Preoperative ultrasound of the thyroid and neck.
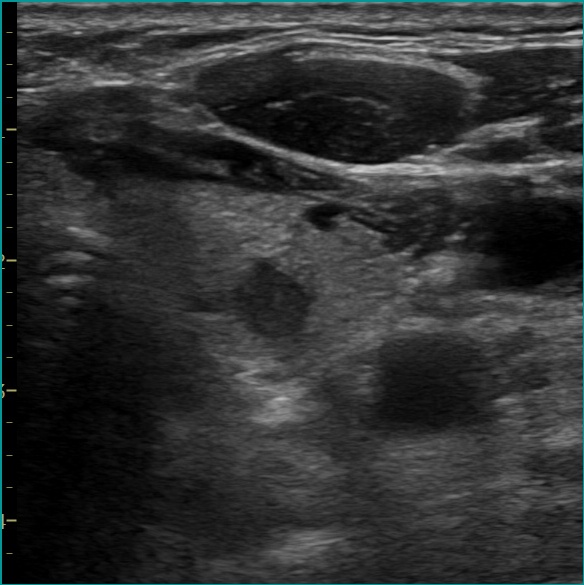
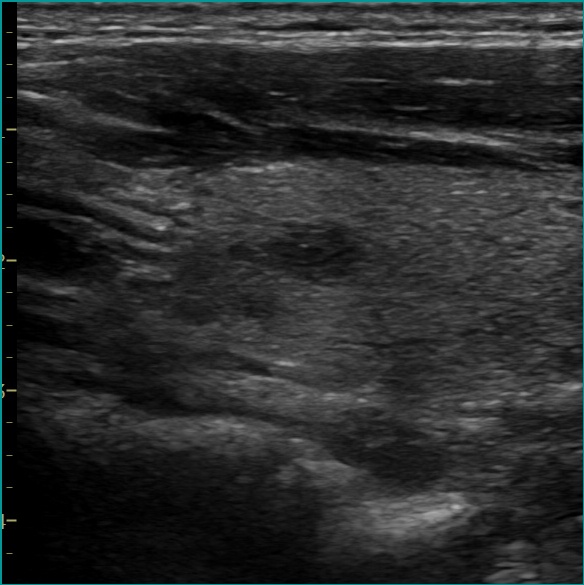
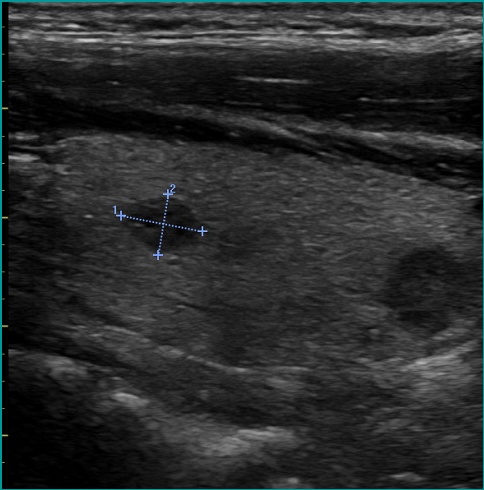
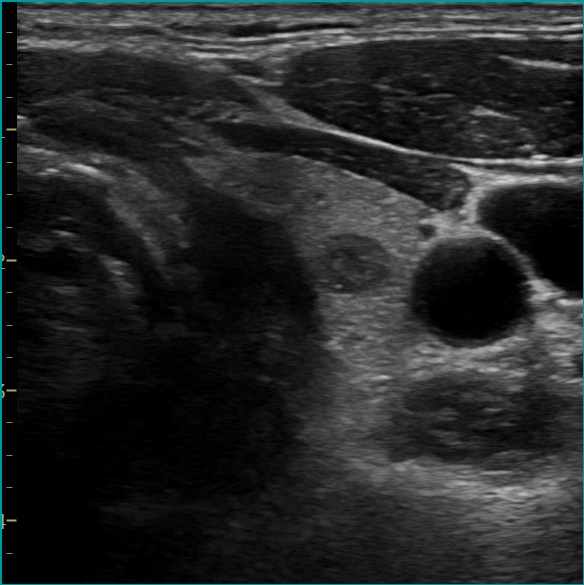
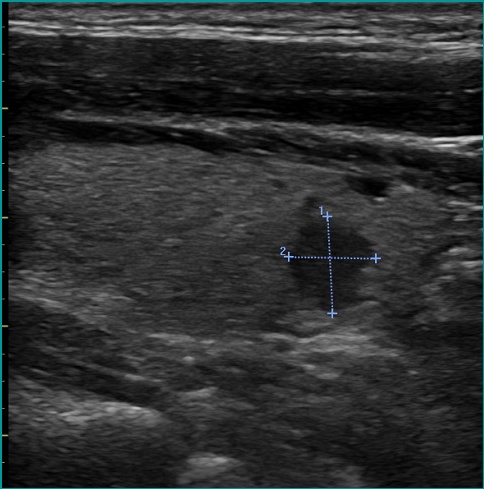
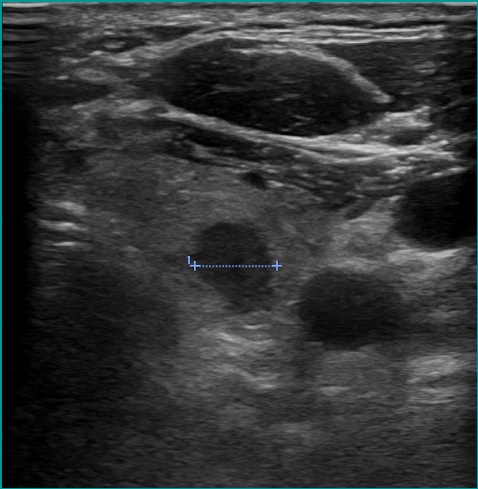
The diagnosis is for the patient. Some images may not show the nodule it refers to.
{"images": [{"image": 1, "mode": "B-mode", "plane": "transverse", "calipers": false}, {"image": 2, "mode": "B-mode", "plane": "longitudinal", "calipers": false}, {"image": 3, "mode": "B-mode", "plane": "longitudinal", "calipers": true}, {"image": 4, "mode": "B-mode", "plane": "transverse", "calipers": false}, {"image": 5, "mode": "B-mode", "plane": "longitudinal", "calipers": true}, {"image": 6, "mode": "B-mode", "plane": "transverse", "calipers": true}], "surgical_pathology": "malignant"}